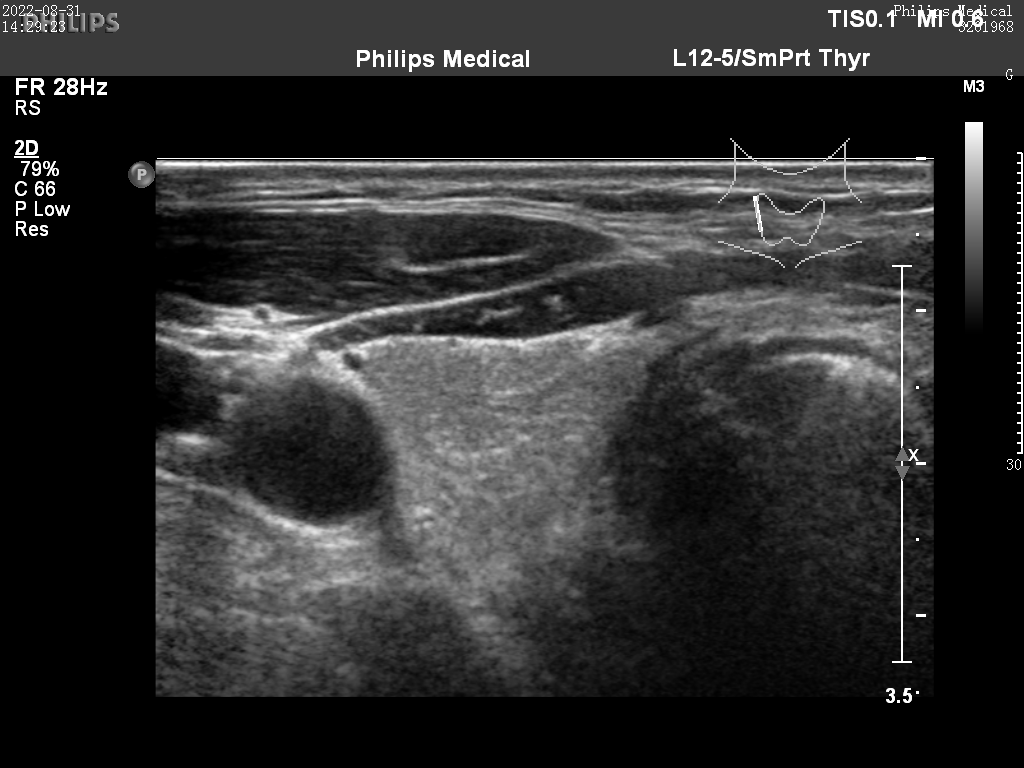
Thyroid ultrasound examination, with neck views.
Image 1: Grey-scale.
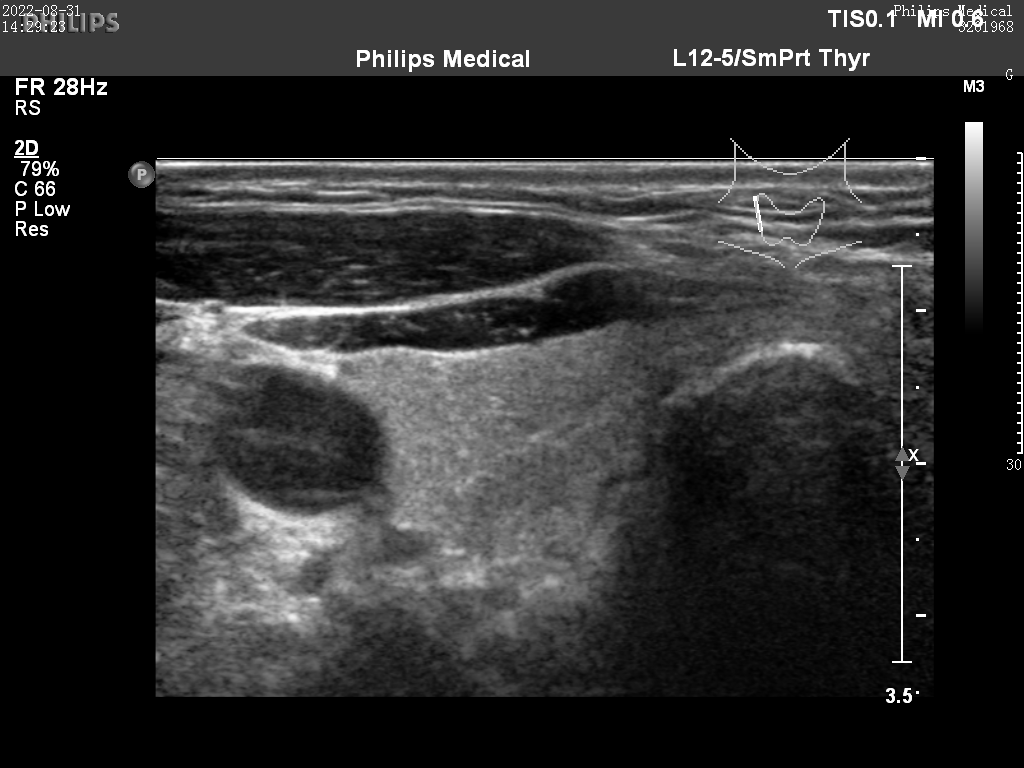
Image 2: Grey-scale.
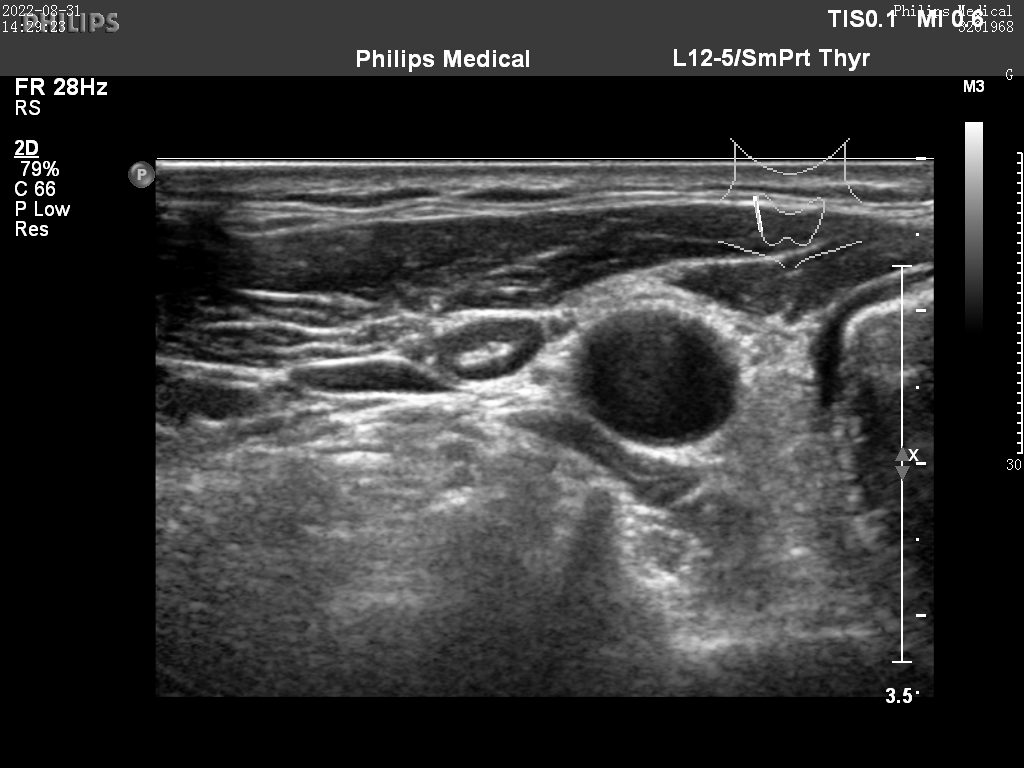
Image 3: Grey-scale.
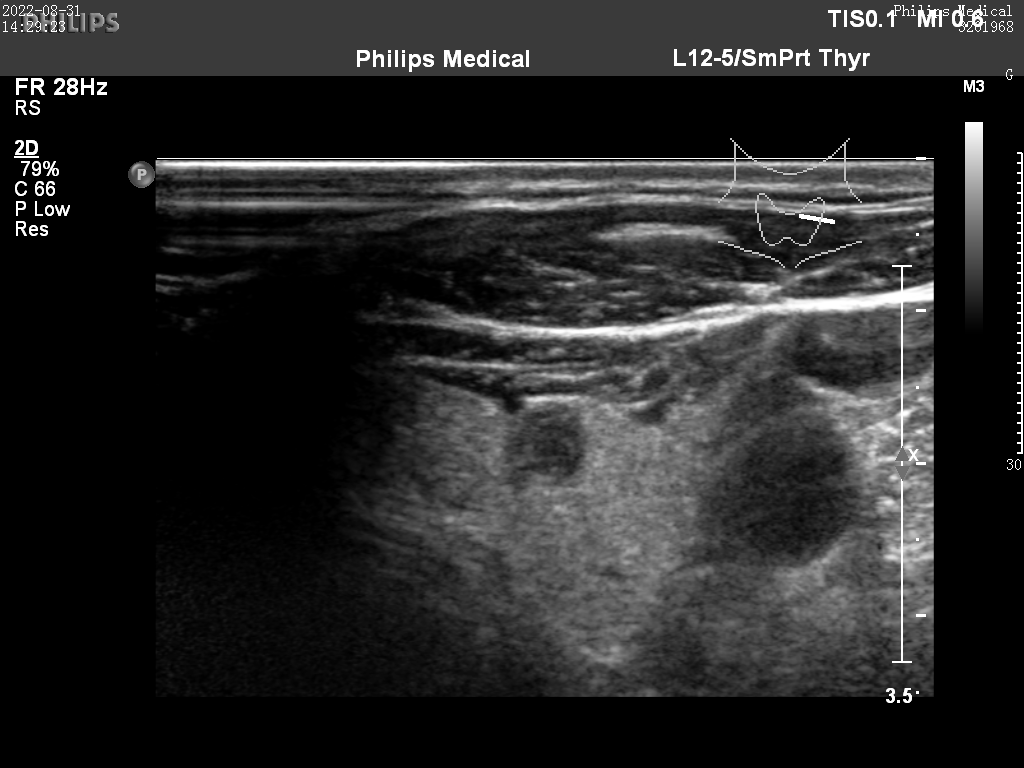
Image 4: Grey-scale, transverse.
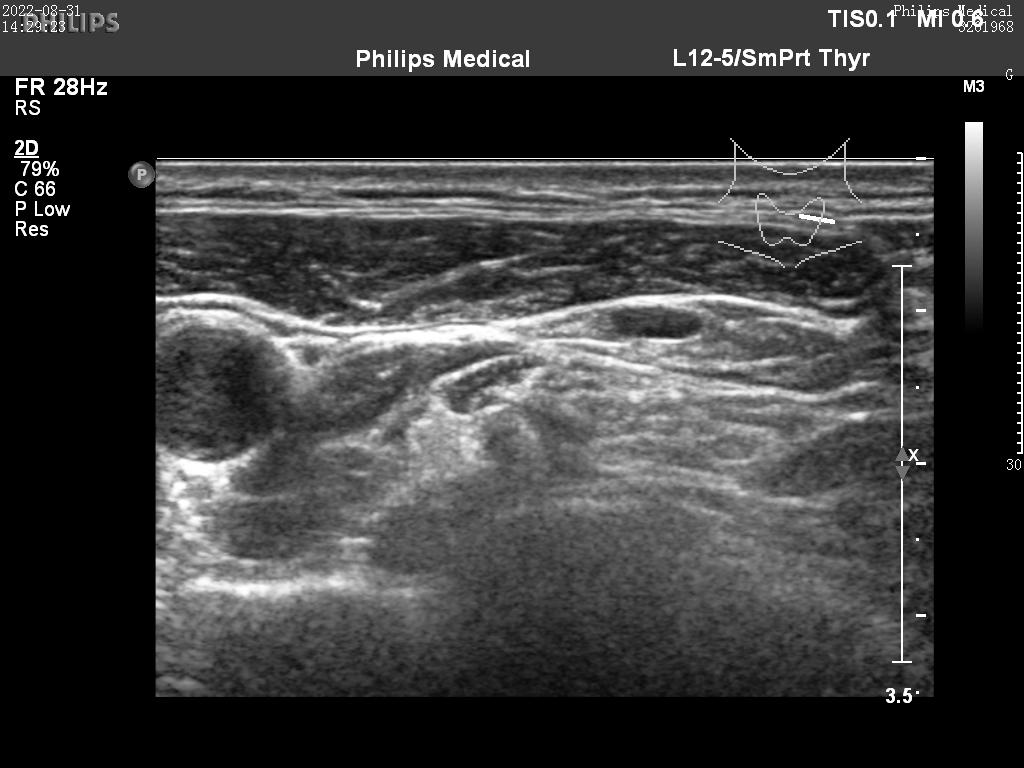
Image 5: Grey-scale.
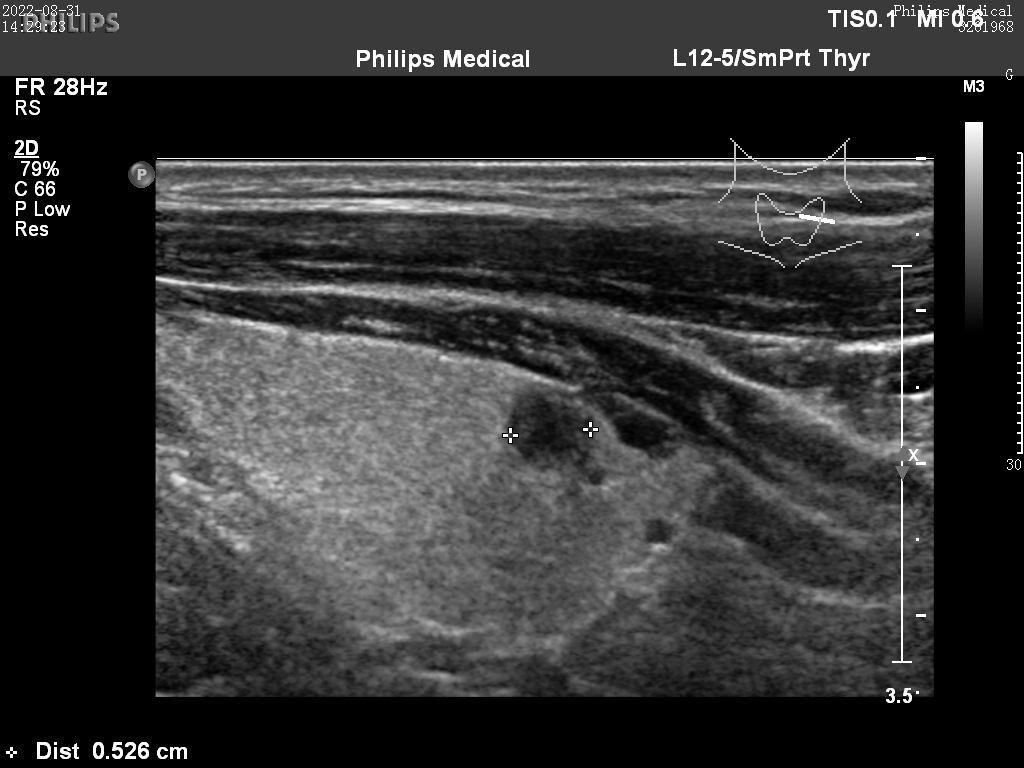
Image 6: Grey-scale, with calipers.
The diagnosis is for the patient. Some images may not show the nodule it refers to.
Histology (surgical specimen): benign.